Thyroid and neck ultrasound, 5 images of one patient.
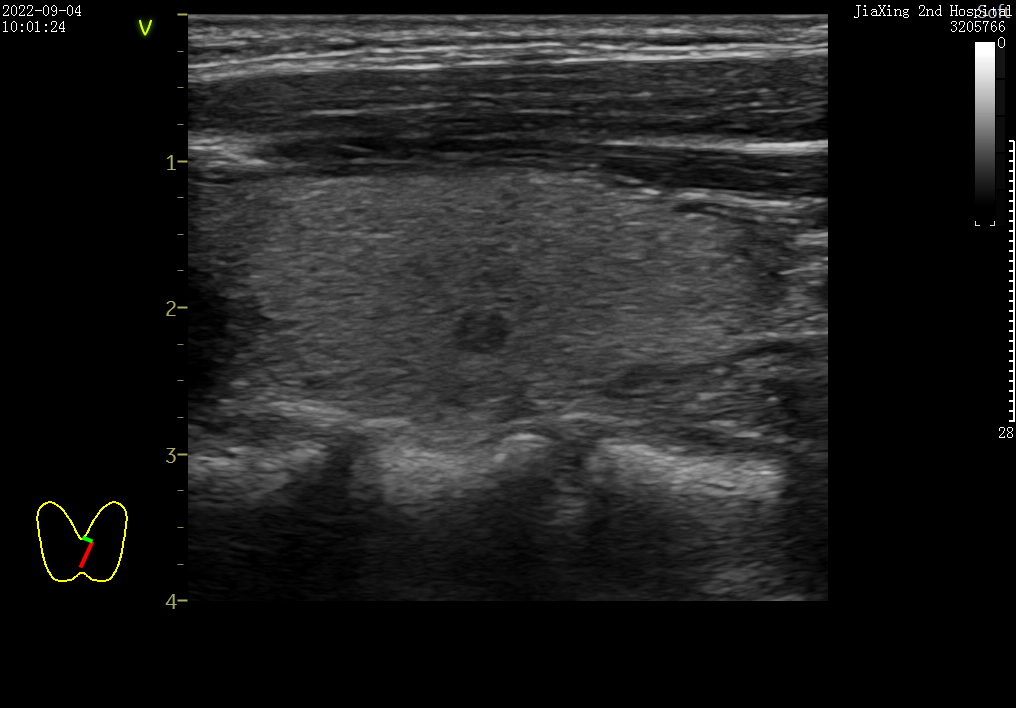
Image 1: B-mode, longitudinal.
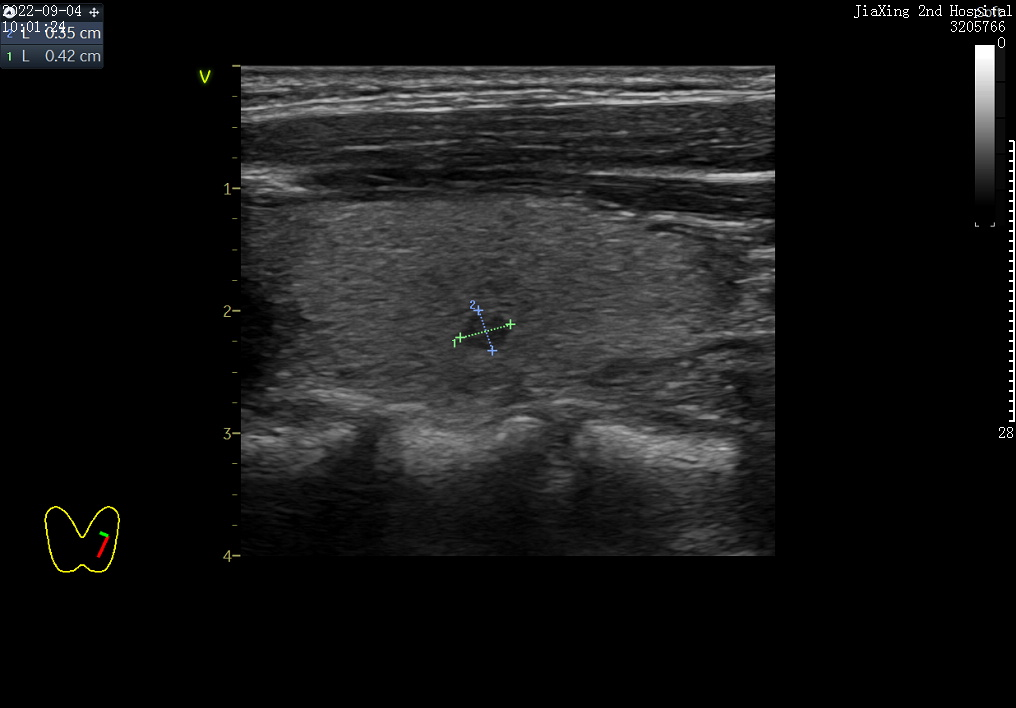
Image 2: B-mode, longitudinal, calipers placed.
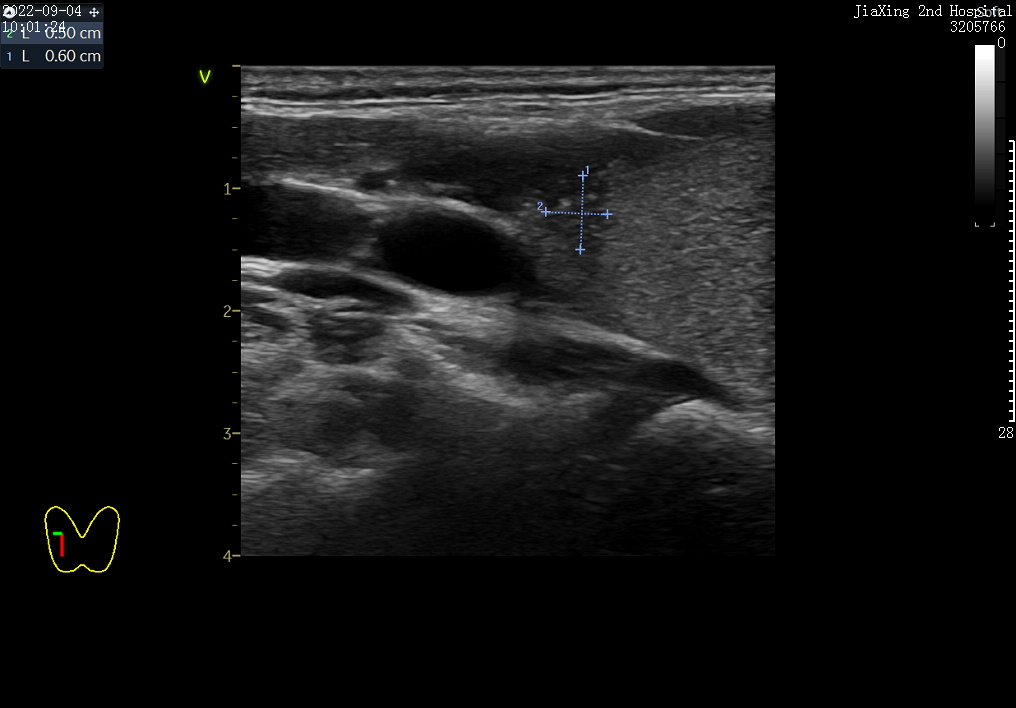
Image 3: B-mode, longitudinal, calipers placed.
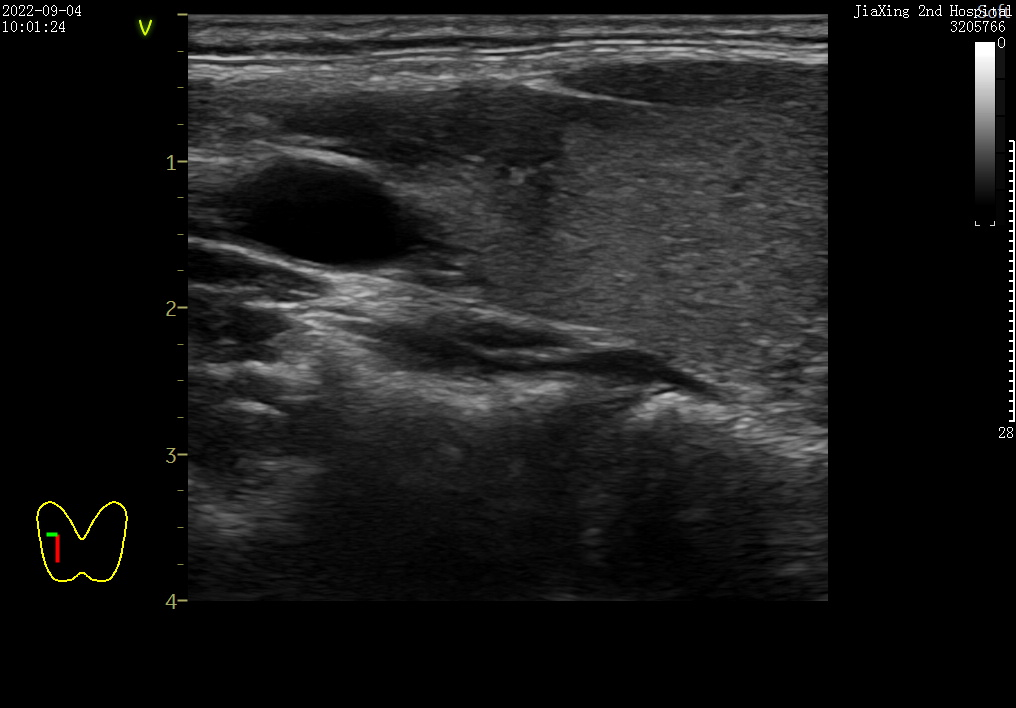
Image 4: B-mode, longitudinal.
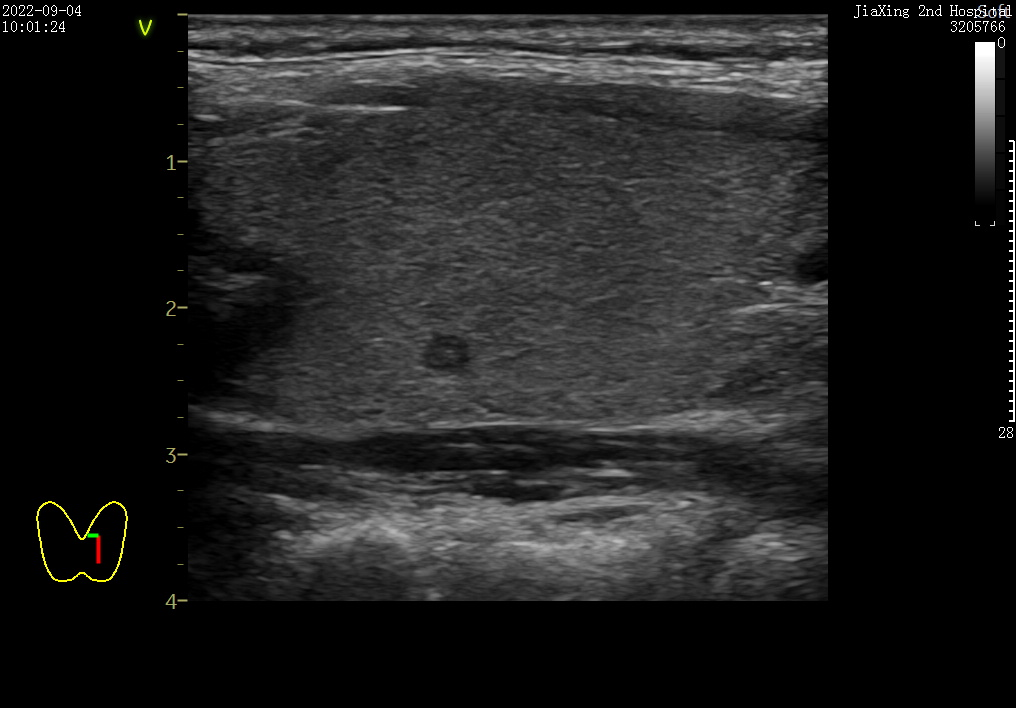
Image 5: B-mode, longitudinal.
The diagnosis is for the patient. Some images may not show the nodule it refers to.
The thyroid tissue removed at surgery was malignant on histology.